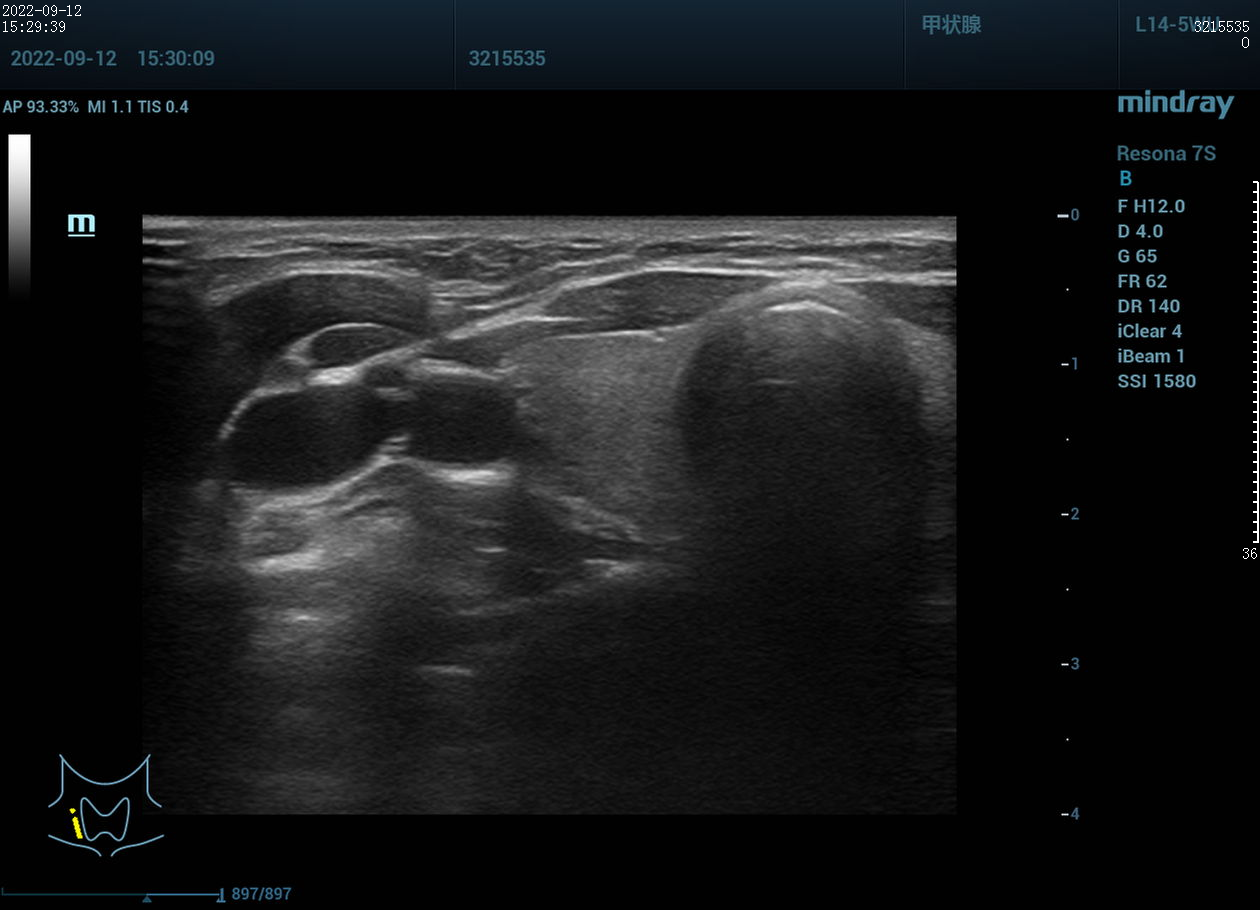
Thyroid ultrasound examination, with neck views.
Image 1: Grey-scale.
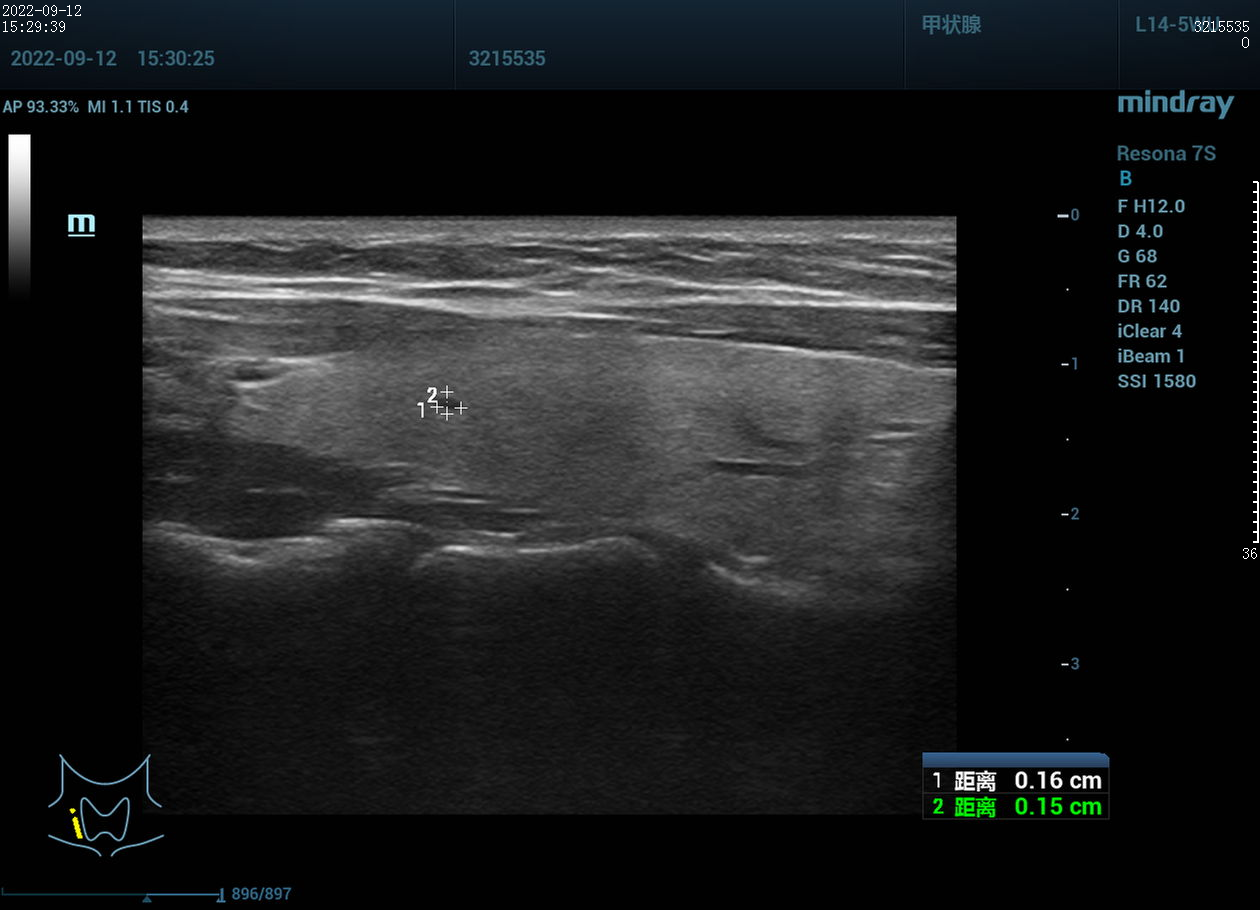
Image 2: Grey-scale, longitudinal, with calipers.
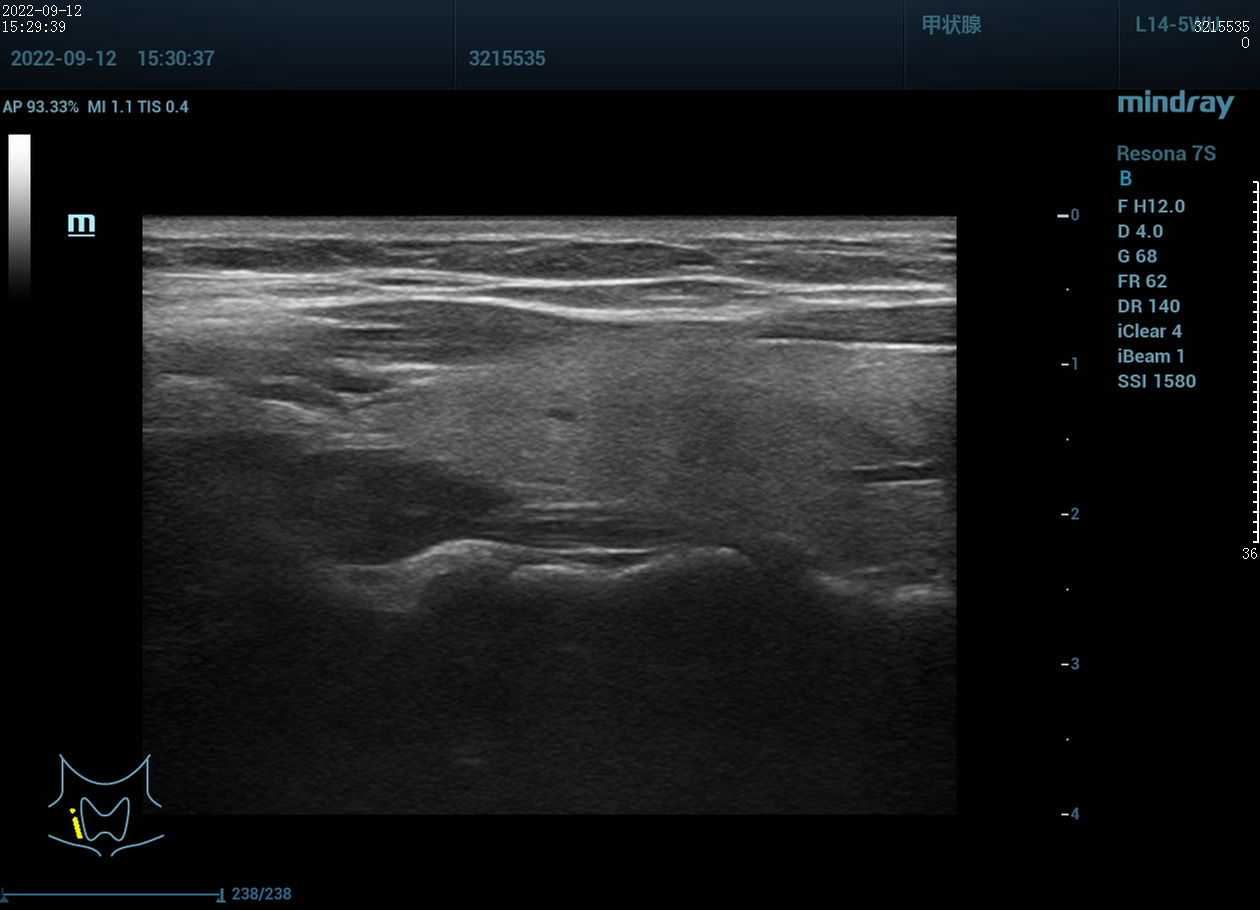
Image 3: Grey-scale, longitudinal.
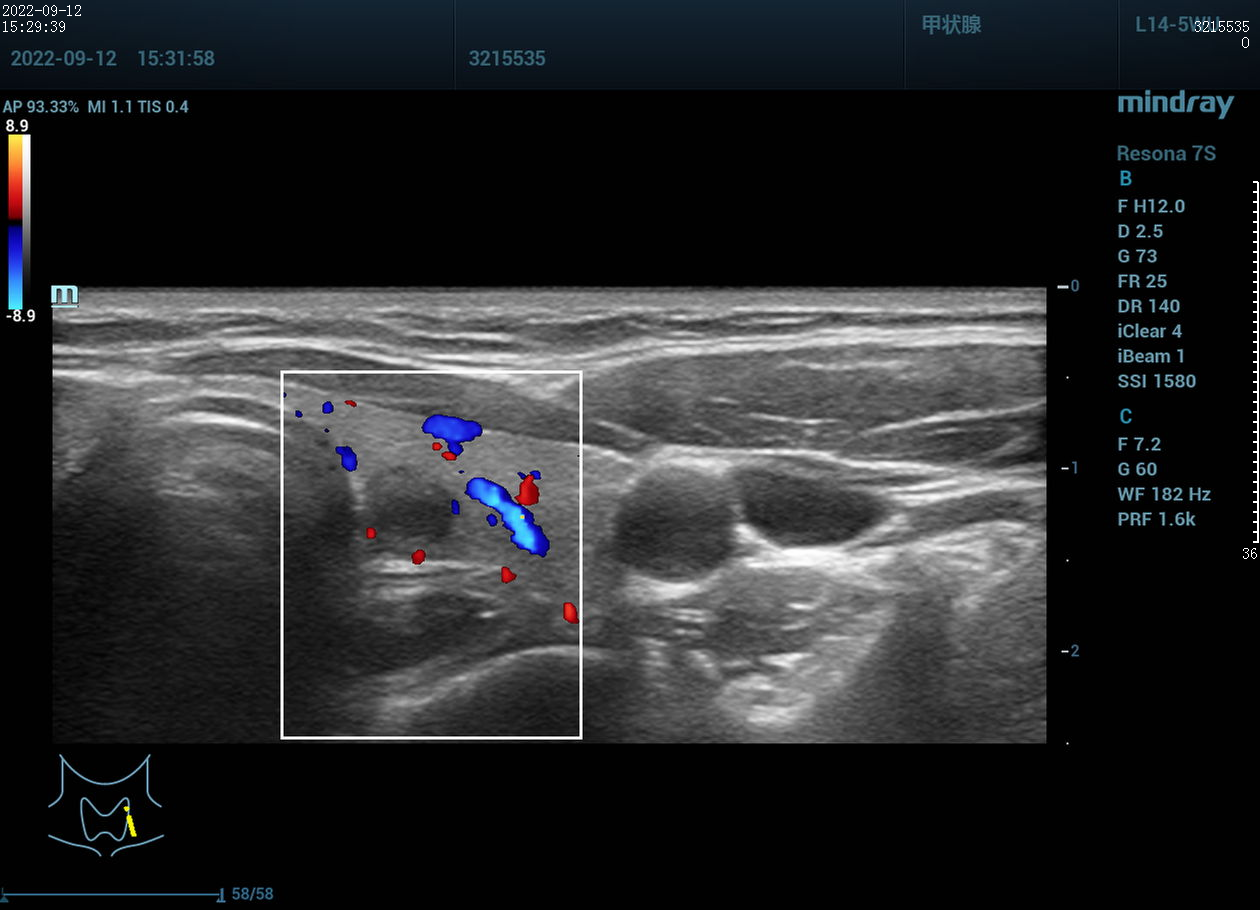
Image 4: Colour Doppler.
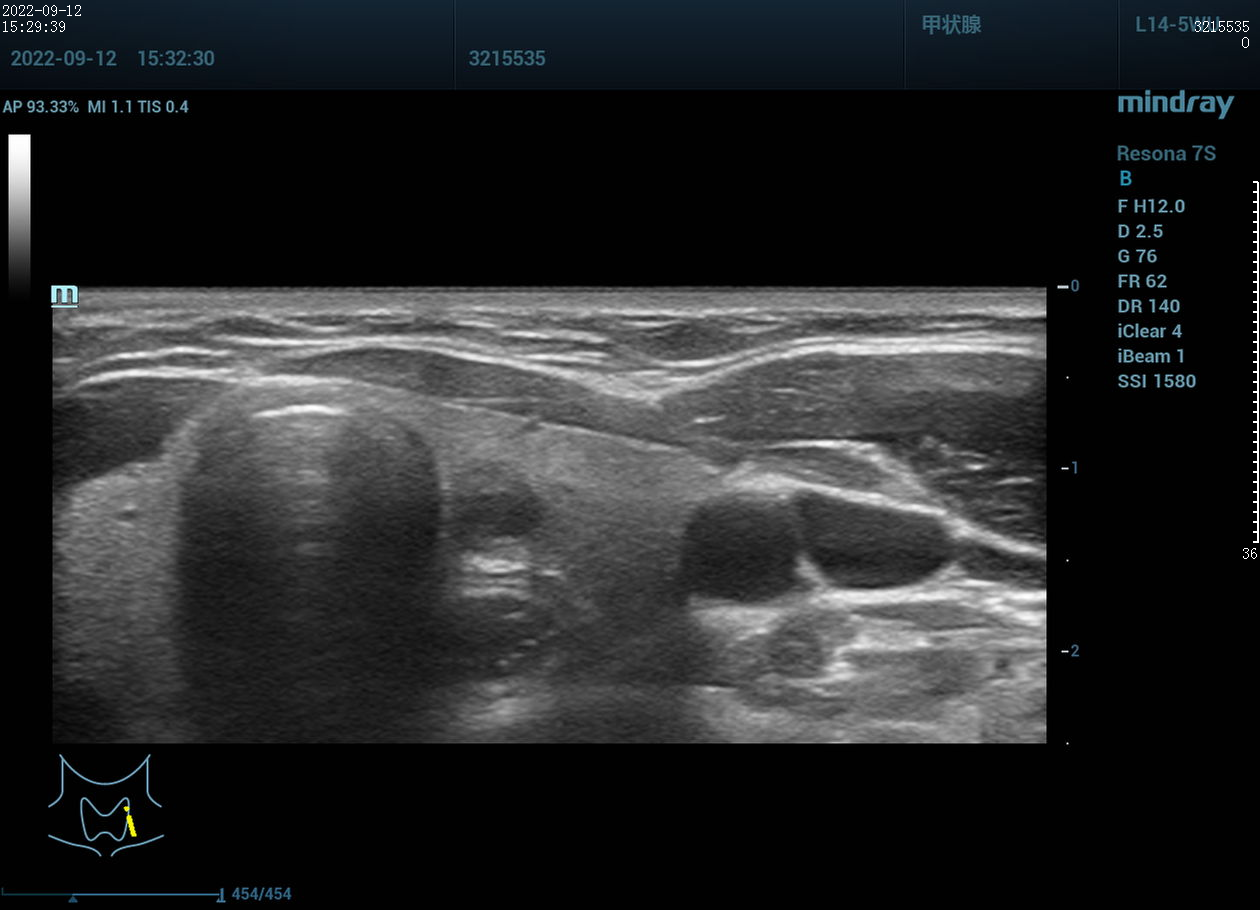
Image 5: Grey-scale.
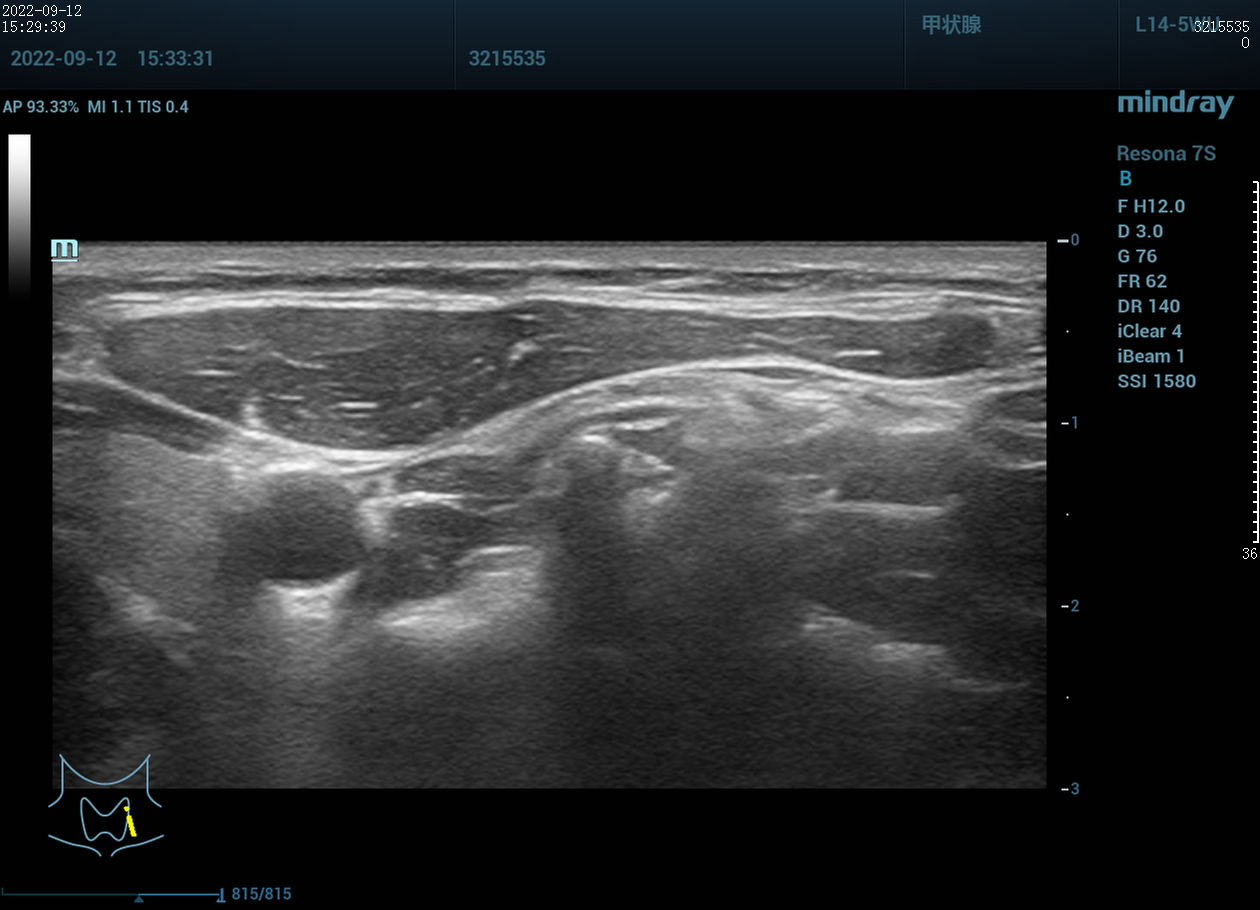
Image 6: Grey-scale.
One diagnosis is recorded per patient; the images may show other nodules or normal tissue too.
Pathology after thyroid surgery: malignant.